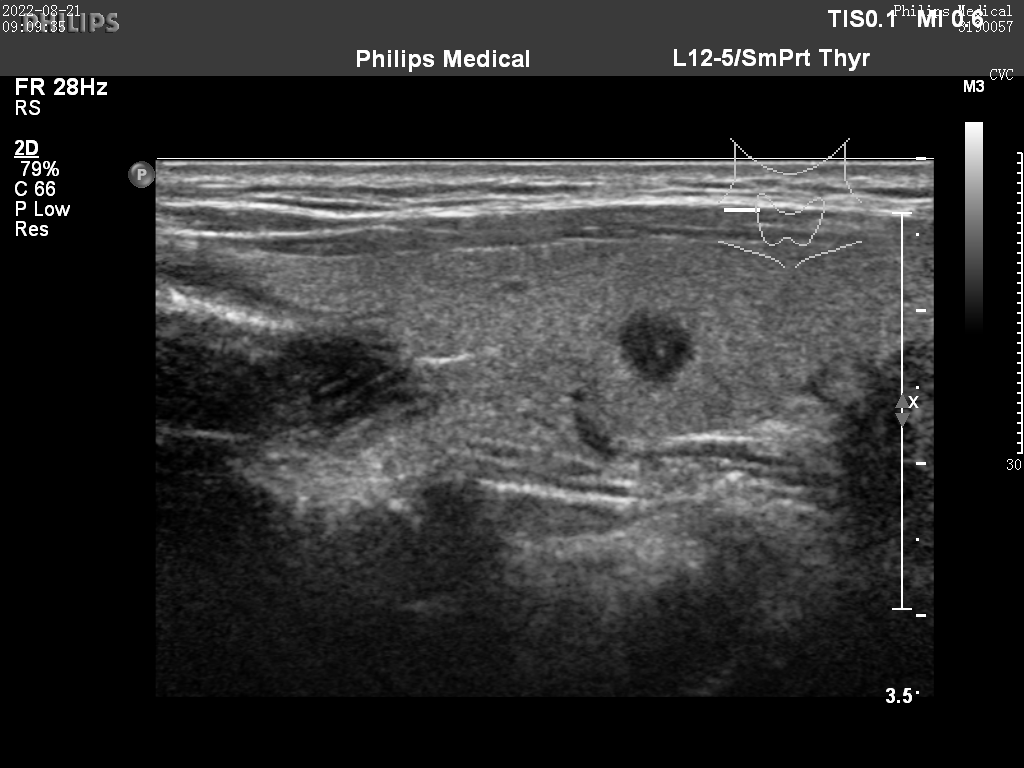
Ultrasound of the thyroid and neck.
Image 1: B-mode.
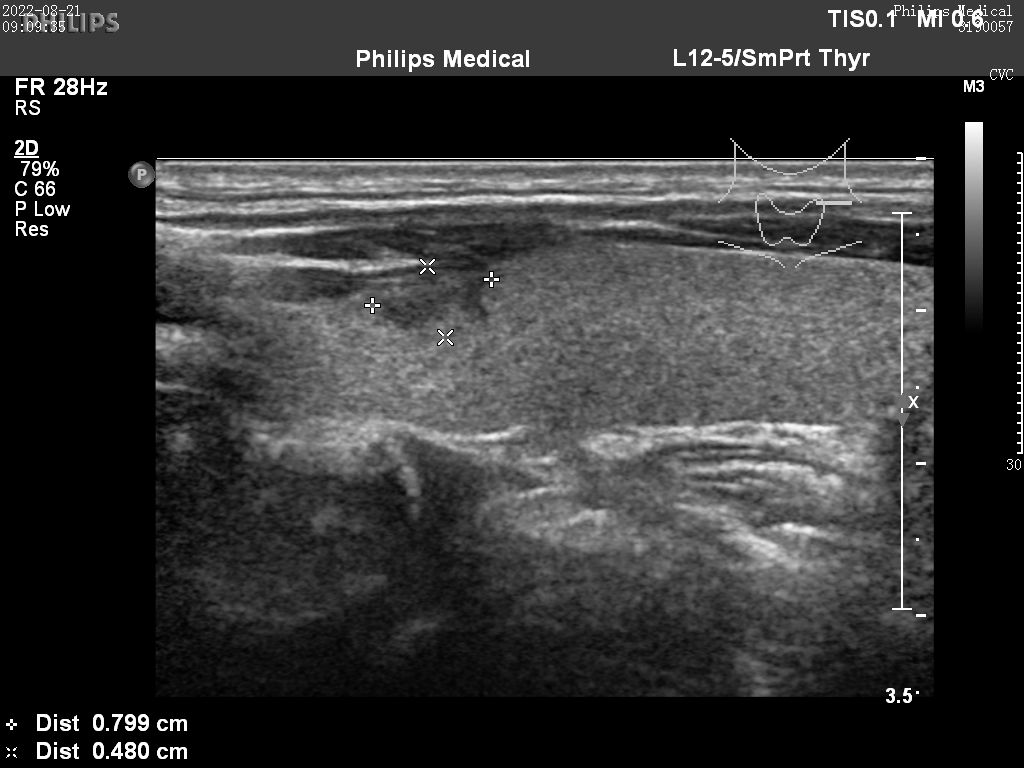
Image 2: B-mode, calipers placed.
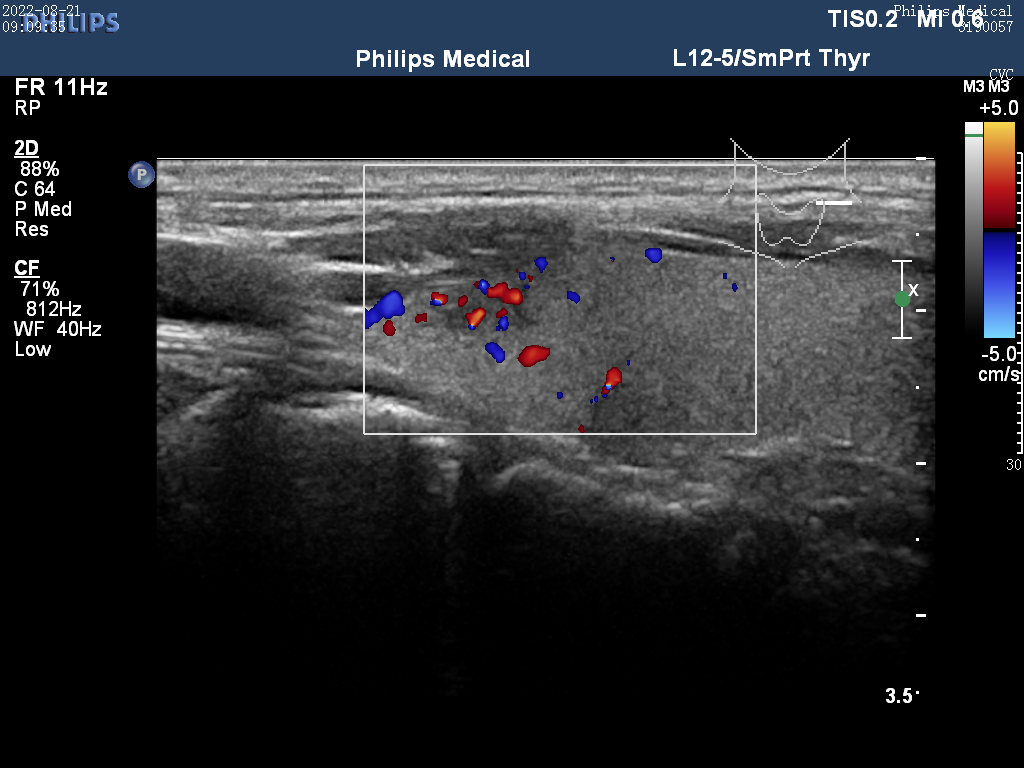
Image 3: Colour Doppler.
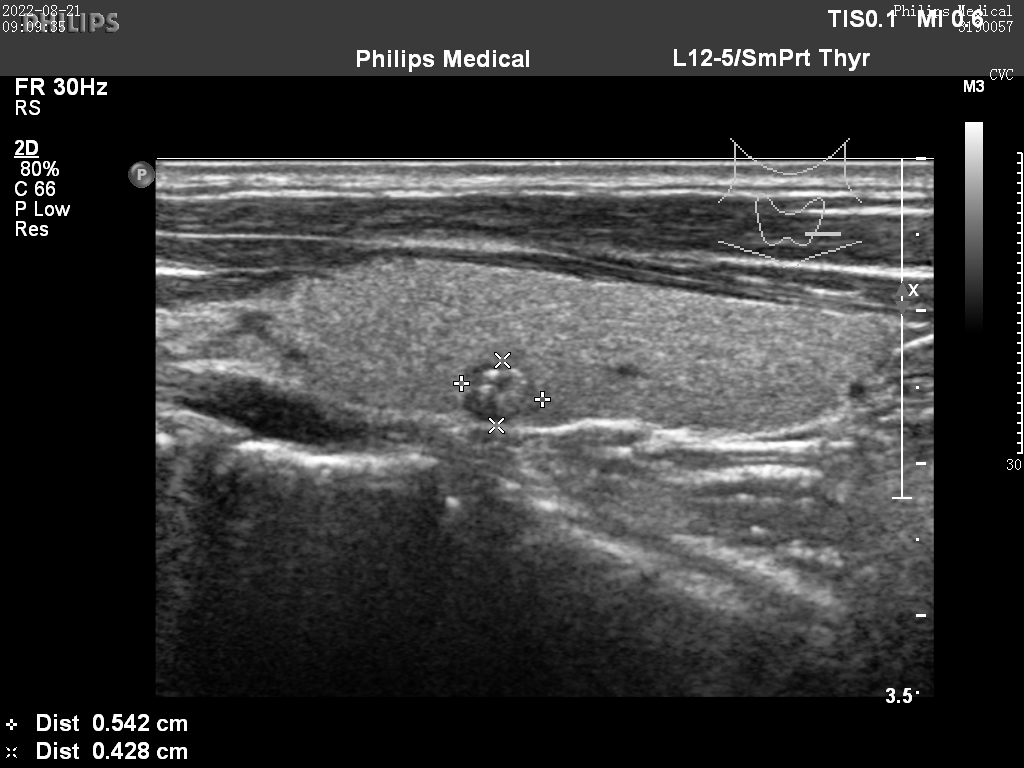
Image 4: B-mode, calipers placed.
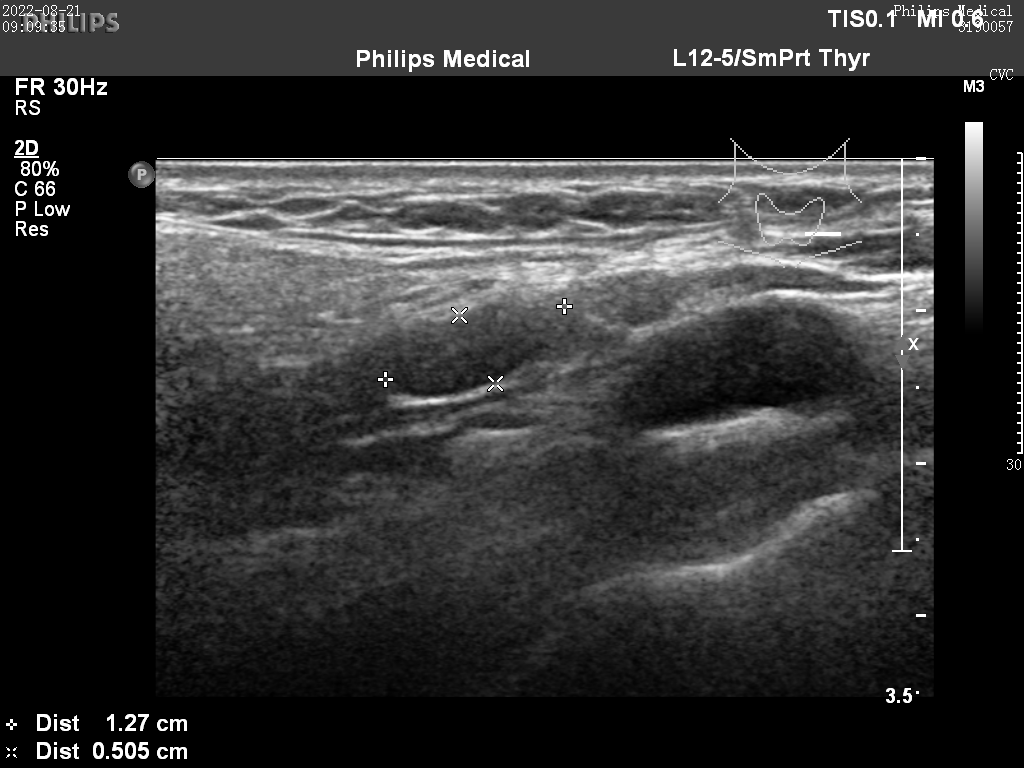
Image 5: B-mode, calipers placed.
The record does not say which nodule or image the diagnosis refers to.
The thyroid tissue removed at surgery was malignant on histology.